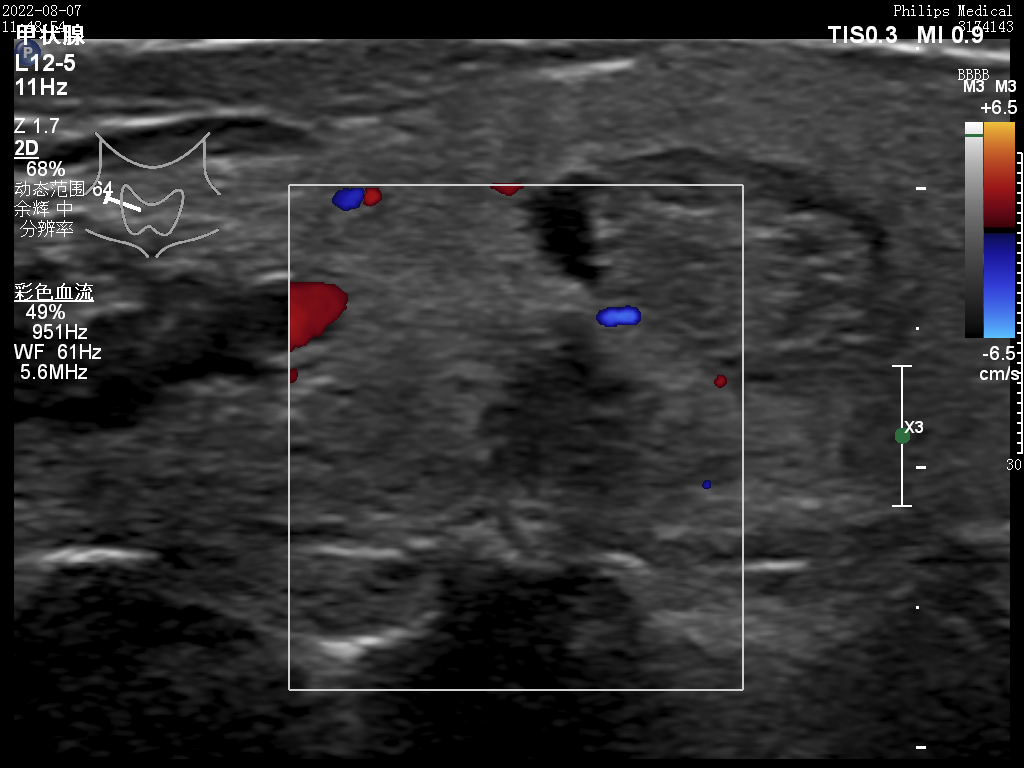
Thyroid ultrasound examination, with neck views.
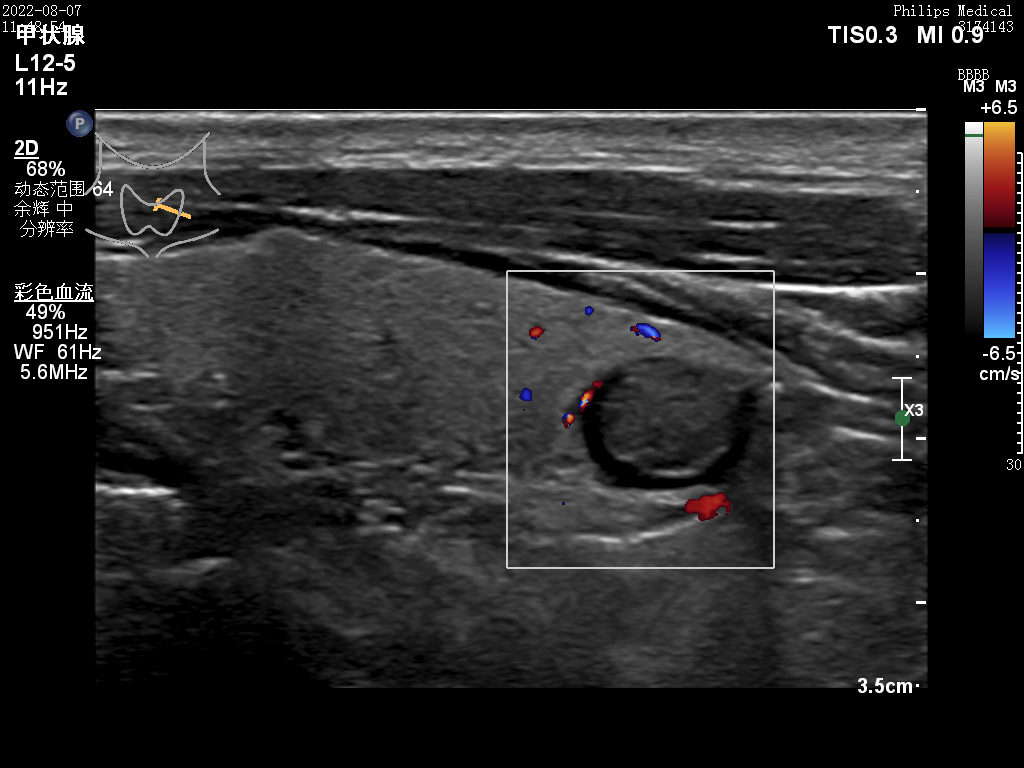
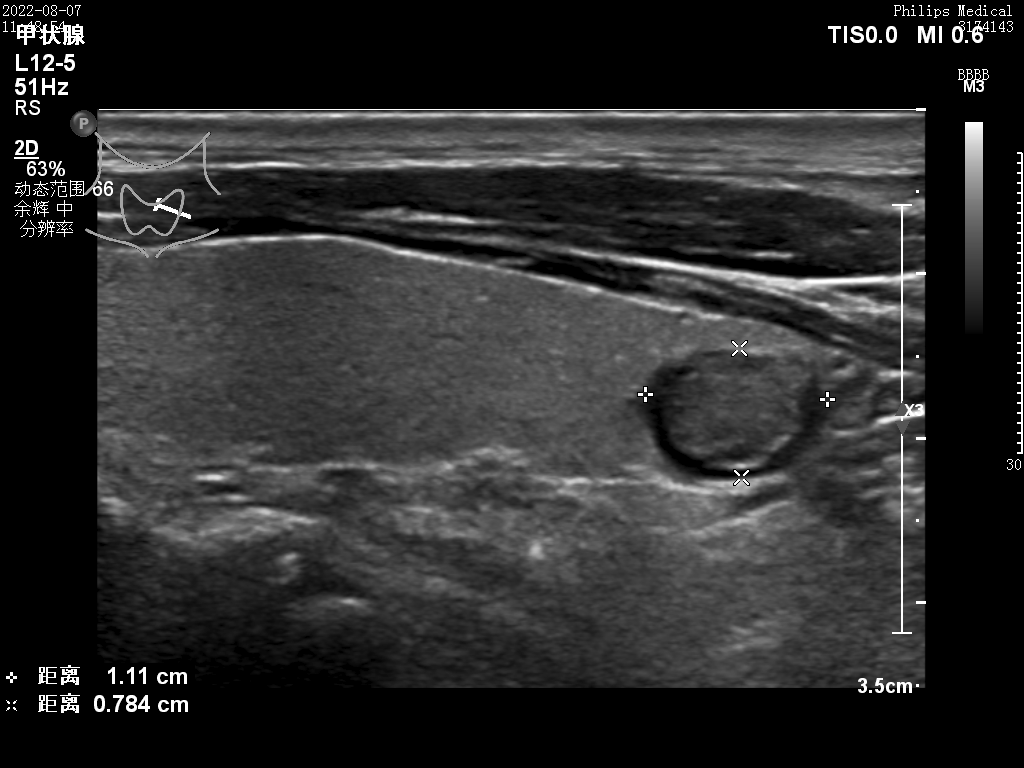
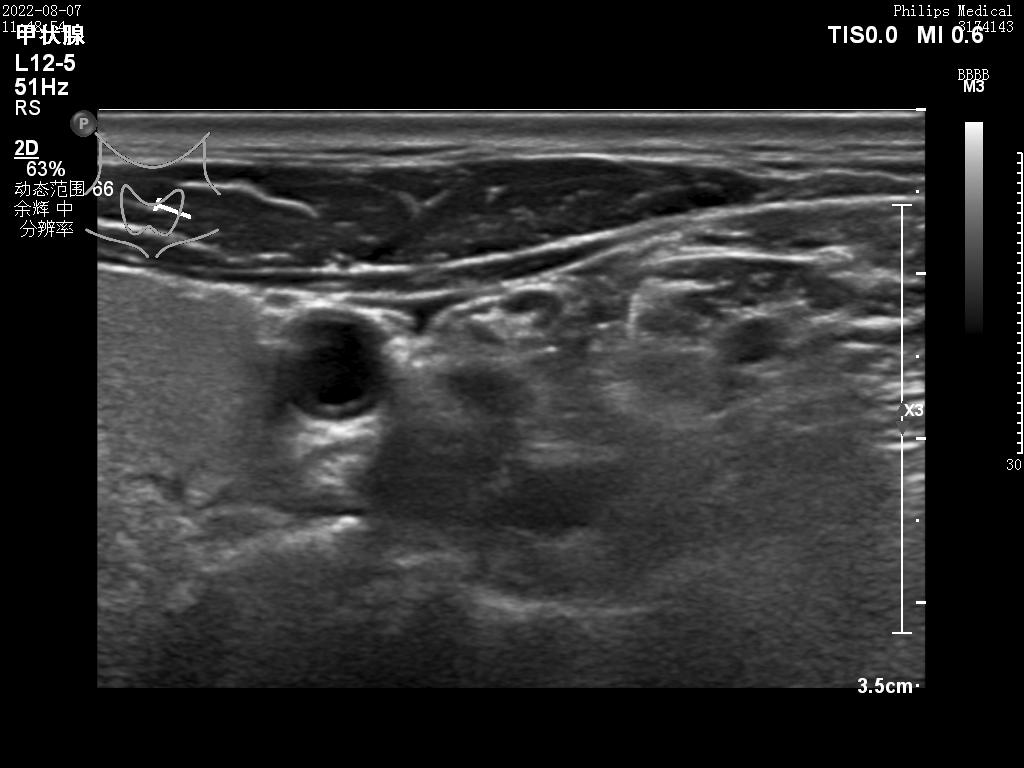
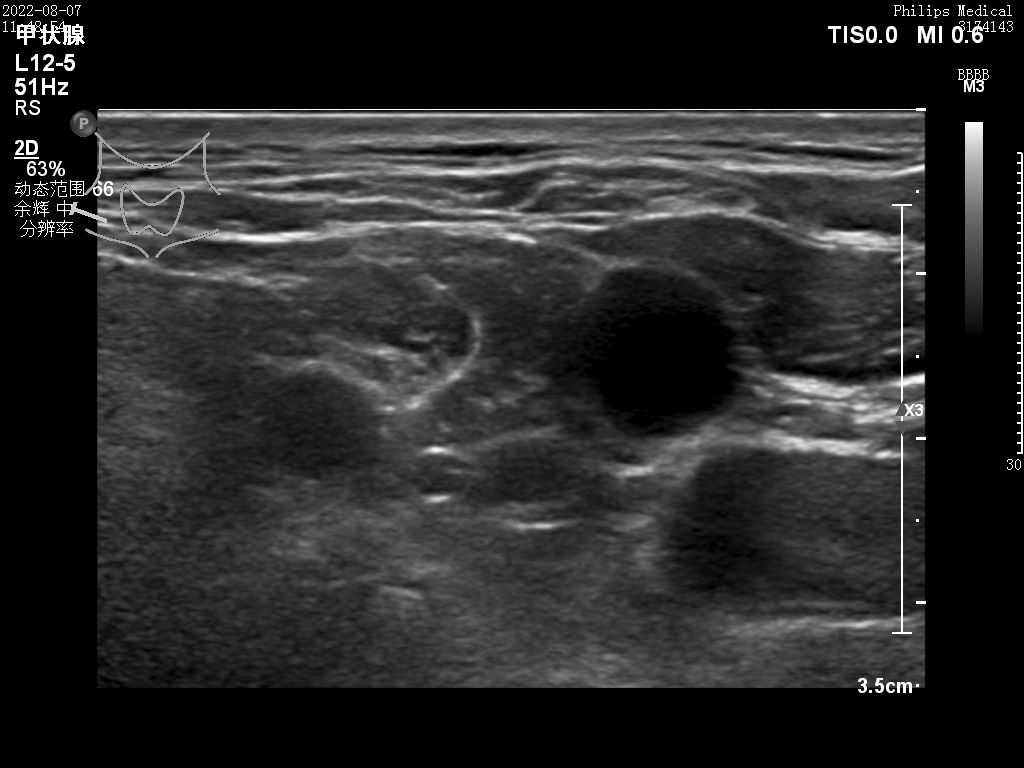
B-mode: images 3, 4 and 5. Colour flow Doppler: images 1 and 2. Calipers are placed on image 3.
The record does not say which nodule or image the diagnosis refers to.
Pathology after thyroid surgery: malignant.